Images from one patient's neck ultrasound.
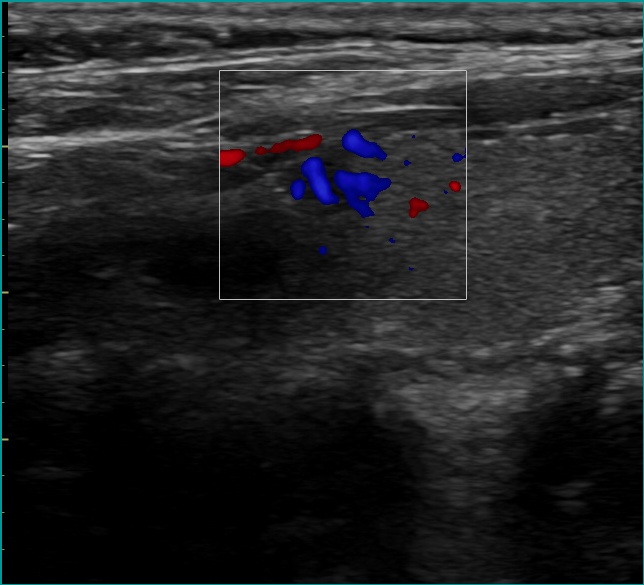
Image 1: Colour flow Doppler, longitudinal.
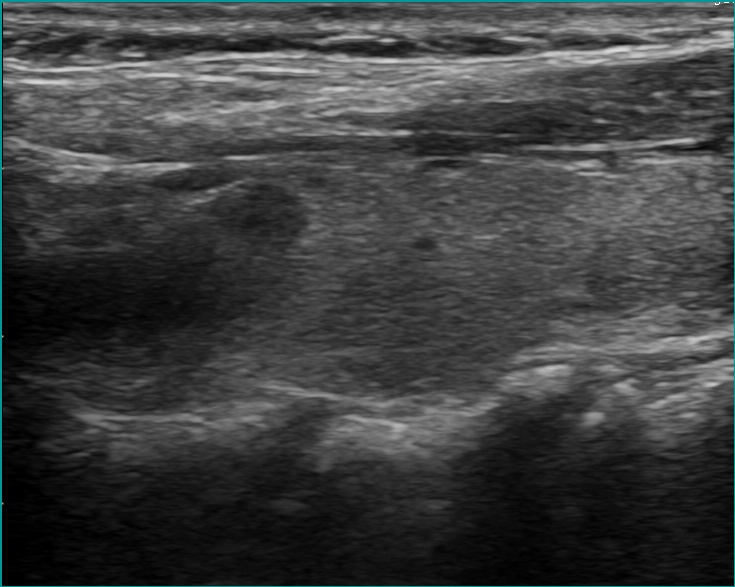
Image 2: B-mode, longitudinal.
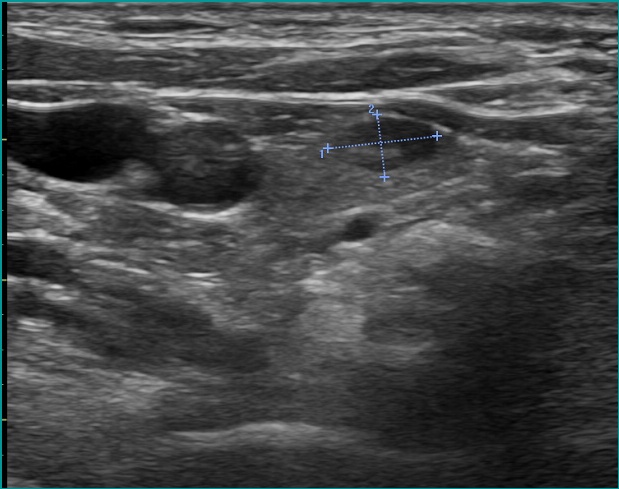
Image 3: B-mode, calipers placed.
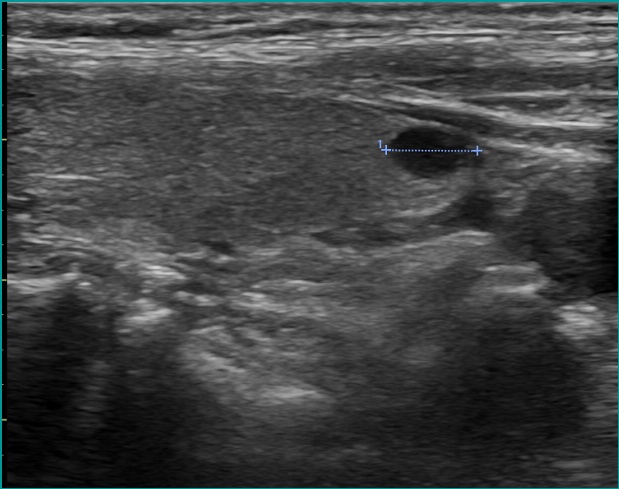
Image 4: B-mode, longitudinal, calipers placed.
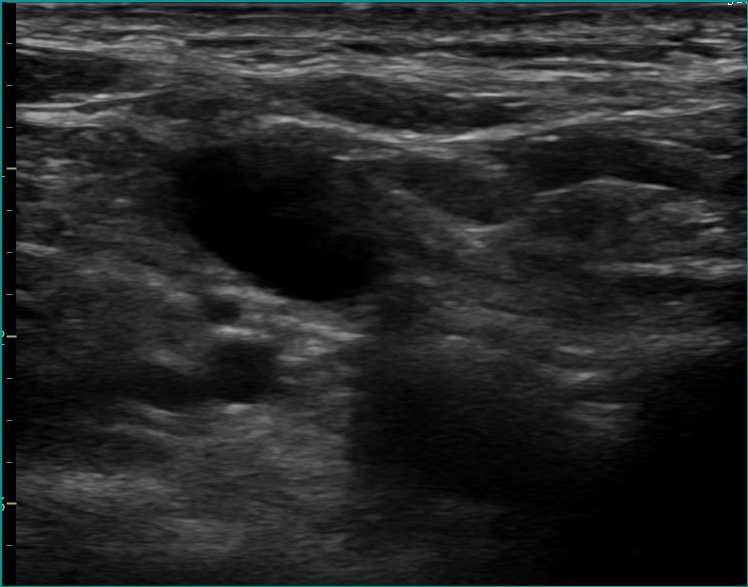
Image 5: B-mode.
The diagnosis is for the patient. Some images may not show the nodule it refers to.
The patient had thyroid surgery, and histology showed a malignant tumour.